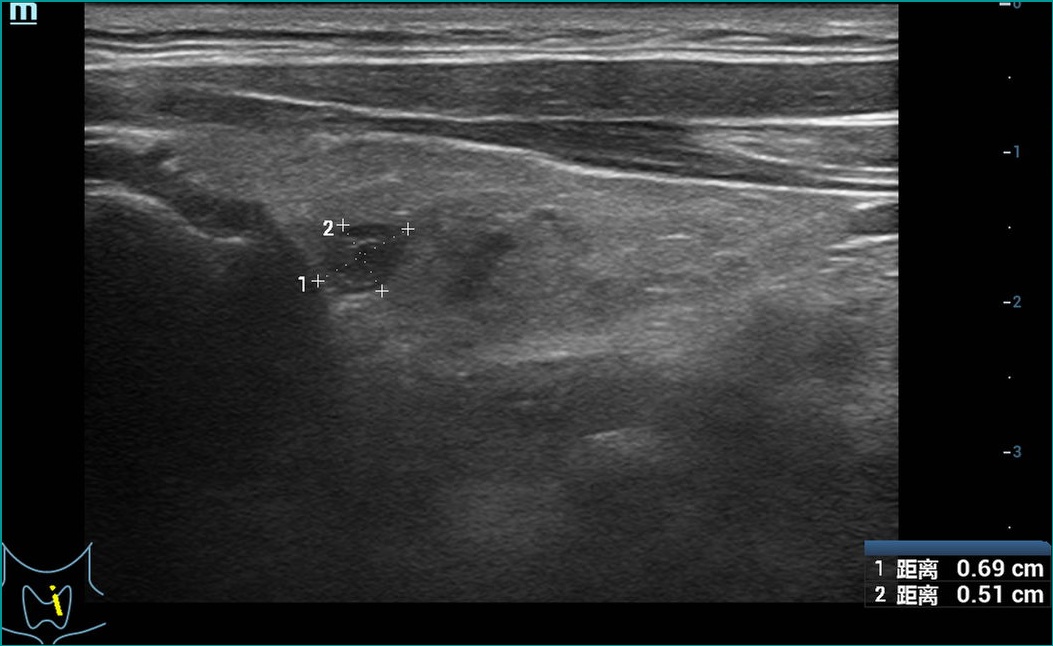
Neck ultrasound for thyroid disease.
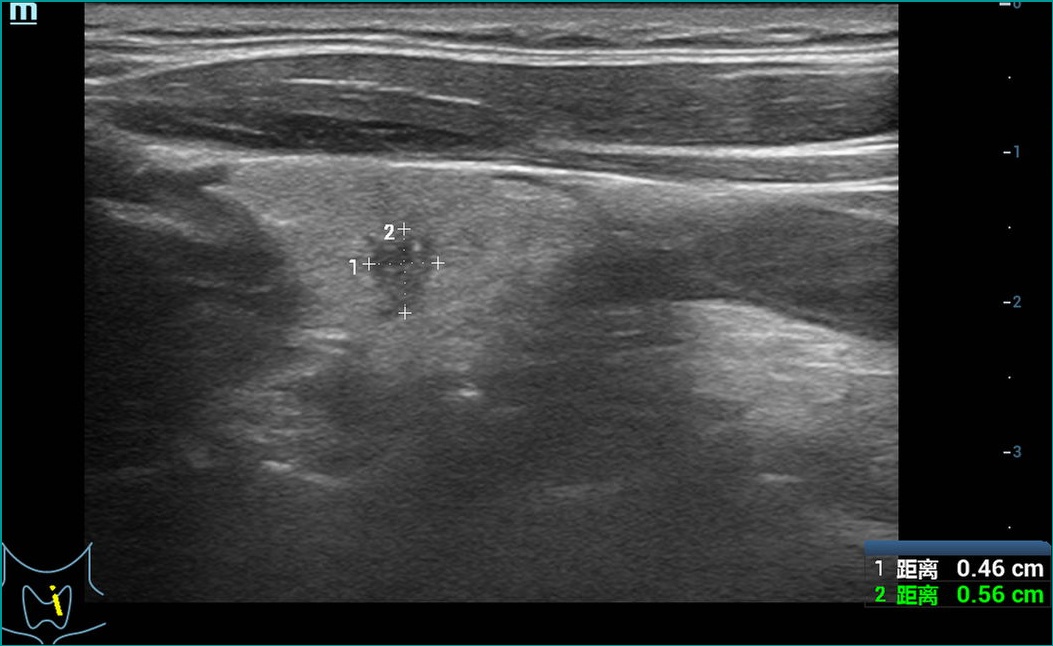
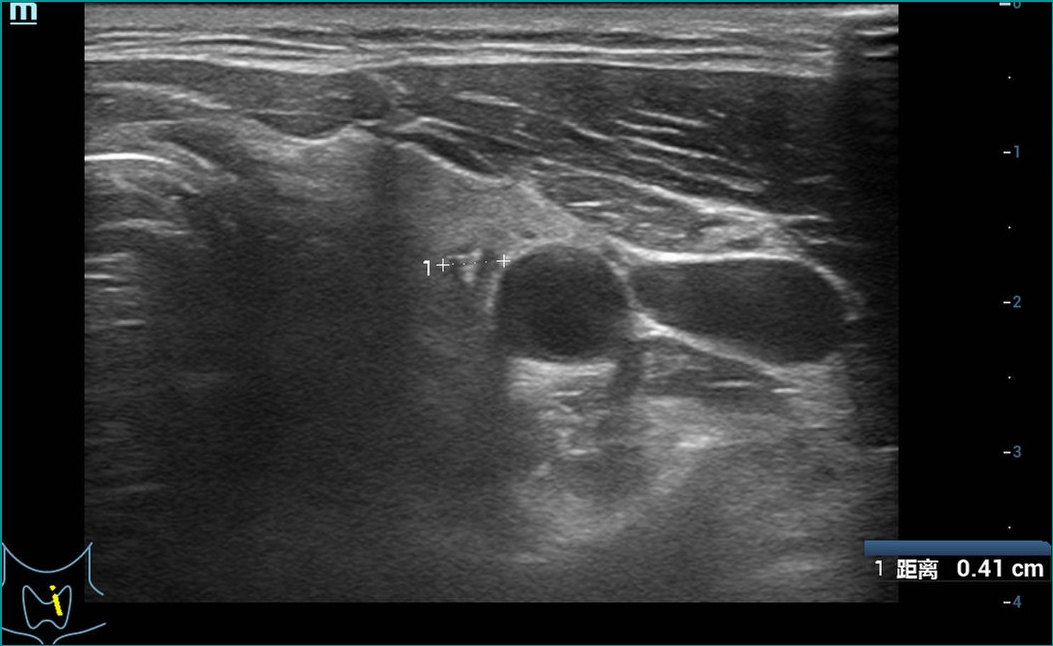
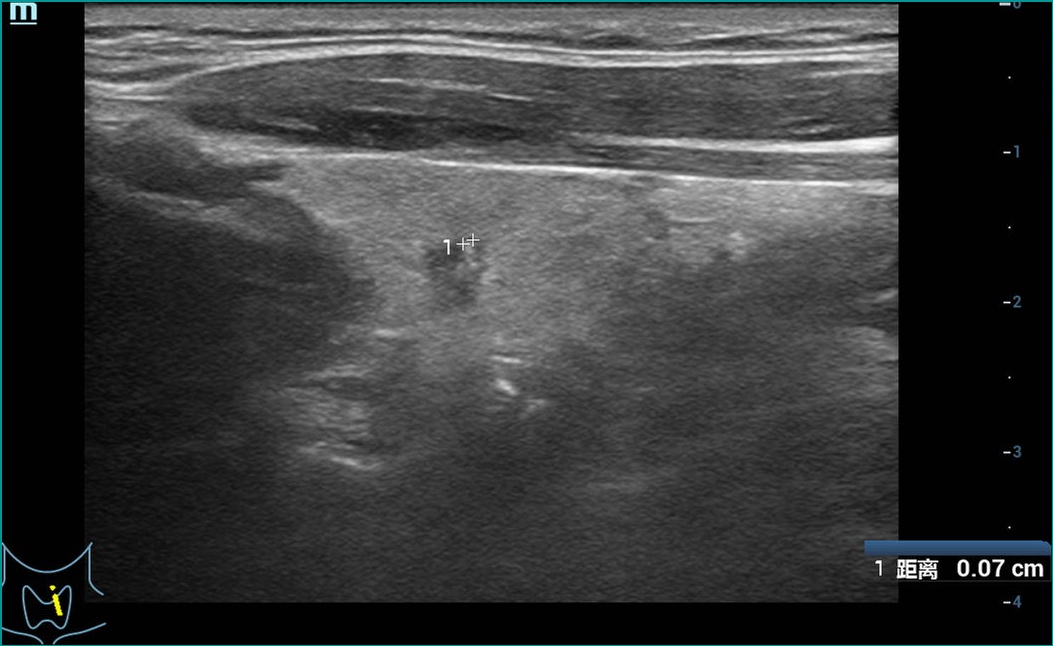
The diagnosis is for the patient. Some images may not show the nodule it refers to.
{"images": [{"image": 1, "mode": "B-mode", "plane": "longitudinal", "calipers": true}, {"image": 2, "mode": "B-mode", "plane": null, "calipers": true}, {"image": 3, "mode": "B-mode", "plane": "transverse", "calipers": true}, {"image": 4, "mode": "B-mode", "plane": null, "calipers": true}], "surgical_pathology": "benign"}